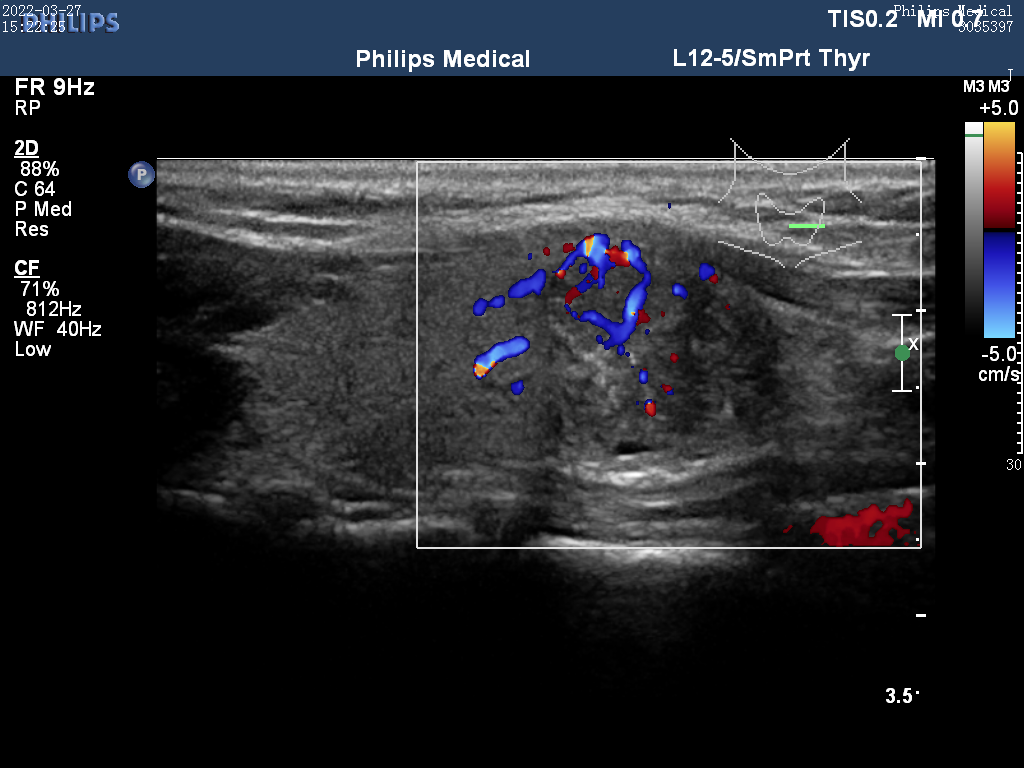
Ultrasound of the thyroid and neck.
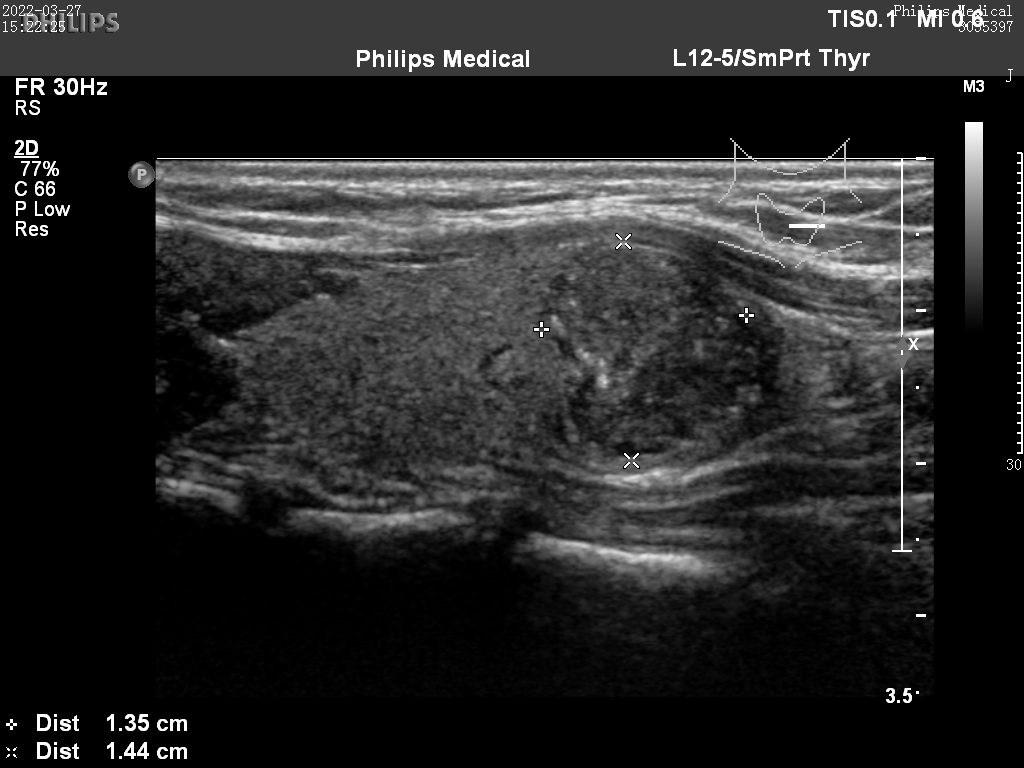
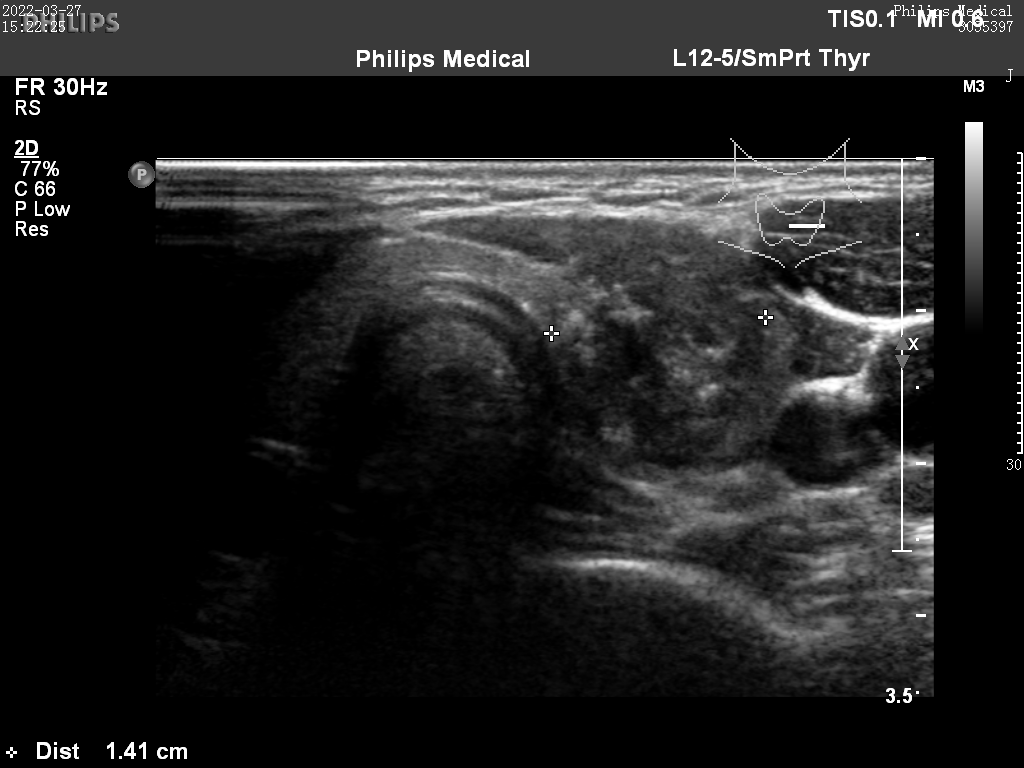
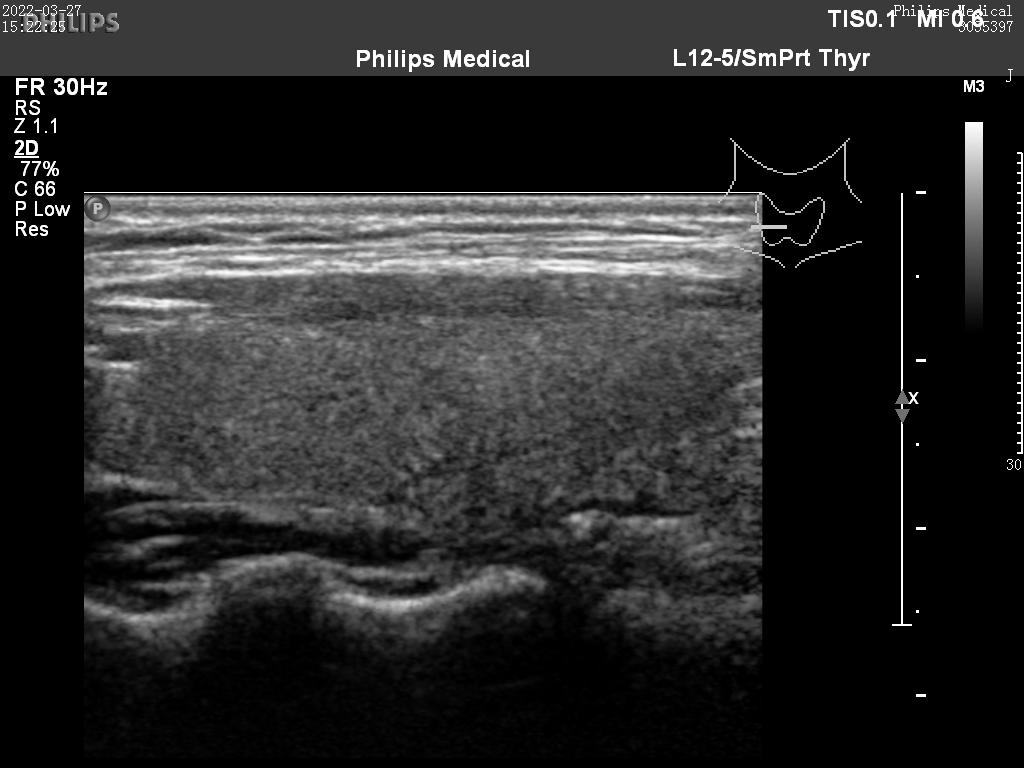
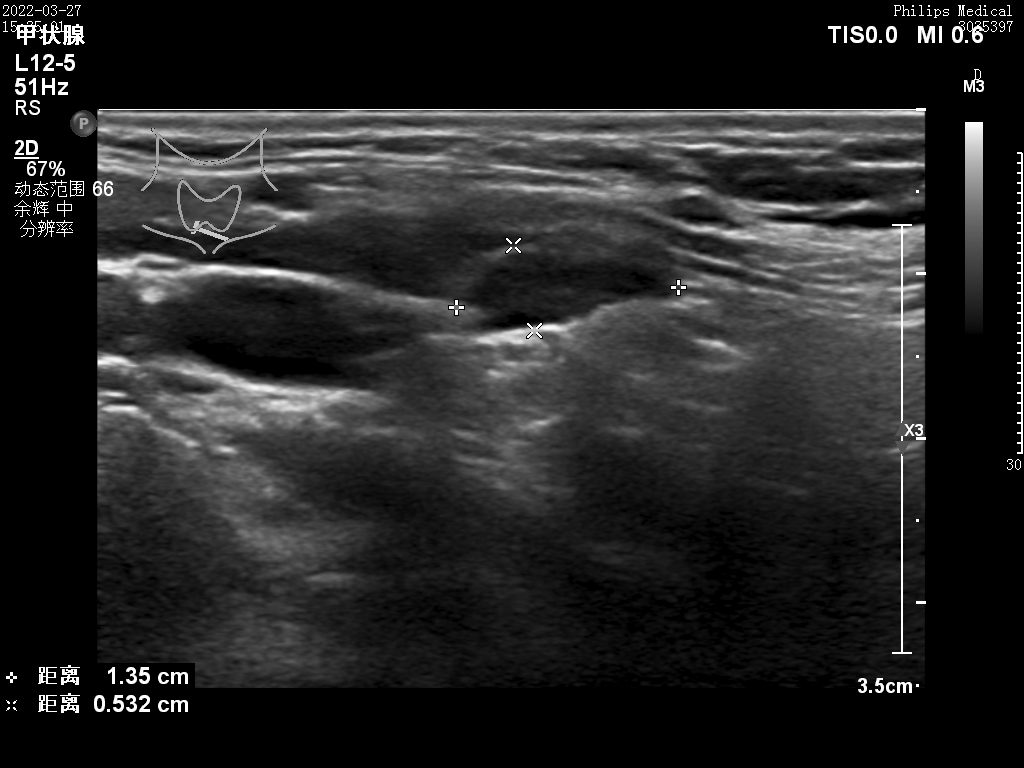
Grey-scale: images 2, 3, 4 and 5. Colour flow Doppler: image 1. Transverse: images 1, 2 and 3. Calipers on images 2, 3 and 5.
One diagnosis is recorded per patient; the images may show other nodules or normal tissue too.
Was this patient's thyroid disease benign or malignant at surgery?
Final histological diagnosis after thyroidectomy: malignant.